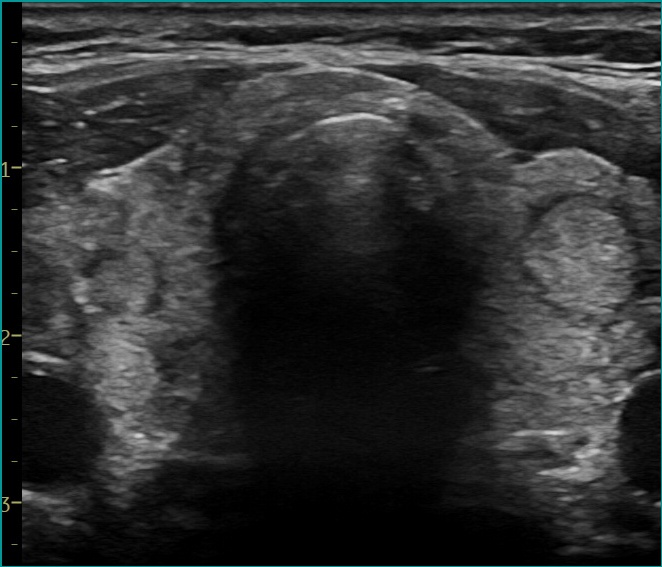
Thyroid and neck sonography.
Image 1: B-mode, transverse.
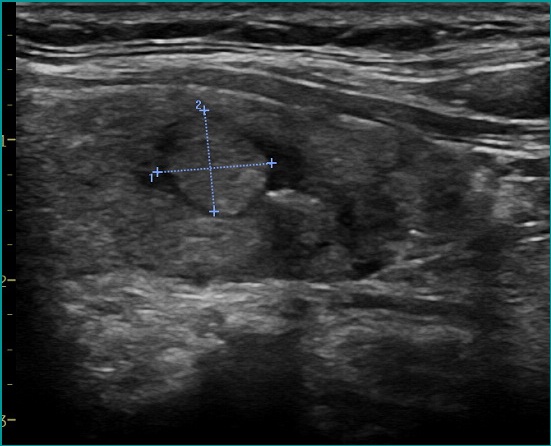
Image 2: B-mode, calipers placed.
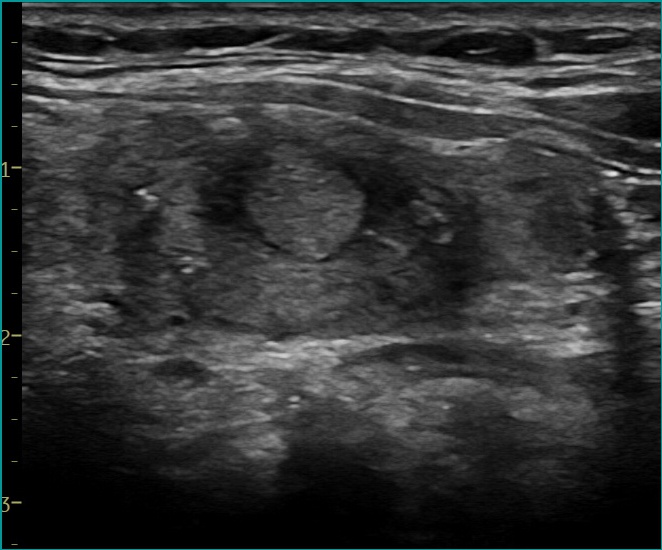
Image 3: B-mode.
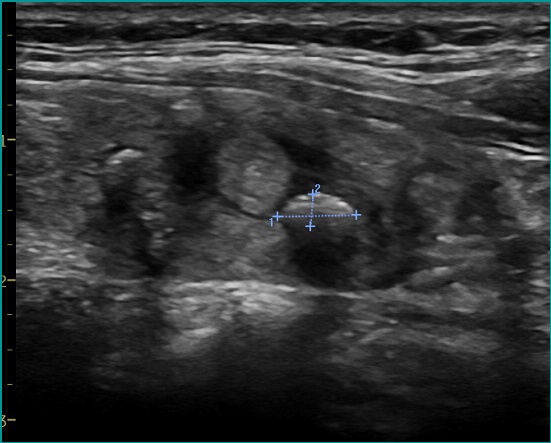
Image 4: B-mode, calipers placed.
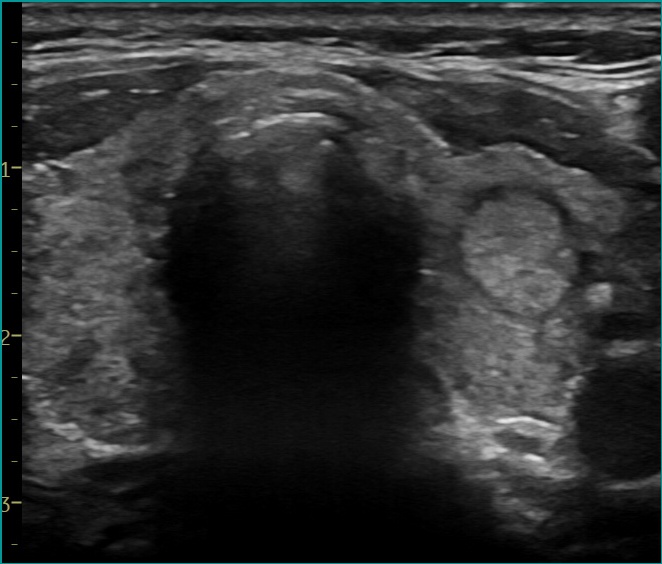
Image 5: B-mode, transverse.
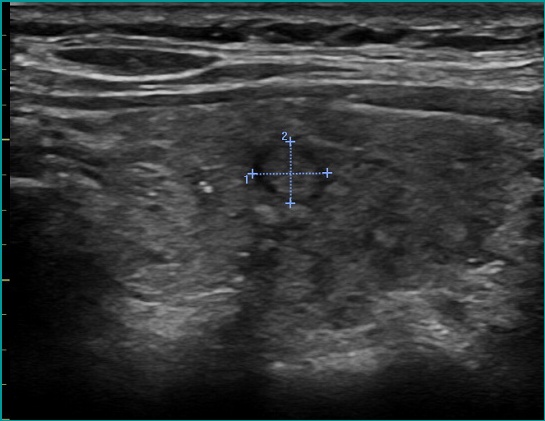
Image 6: B-mode, calipers placed.
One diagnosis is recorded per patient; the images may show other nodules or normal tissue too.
Final histological diagnosis after thyroidectomy: malignant.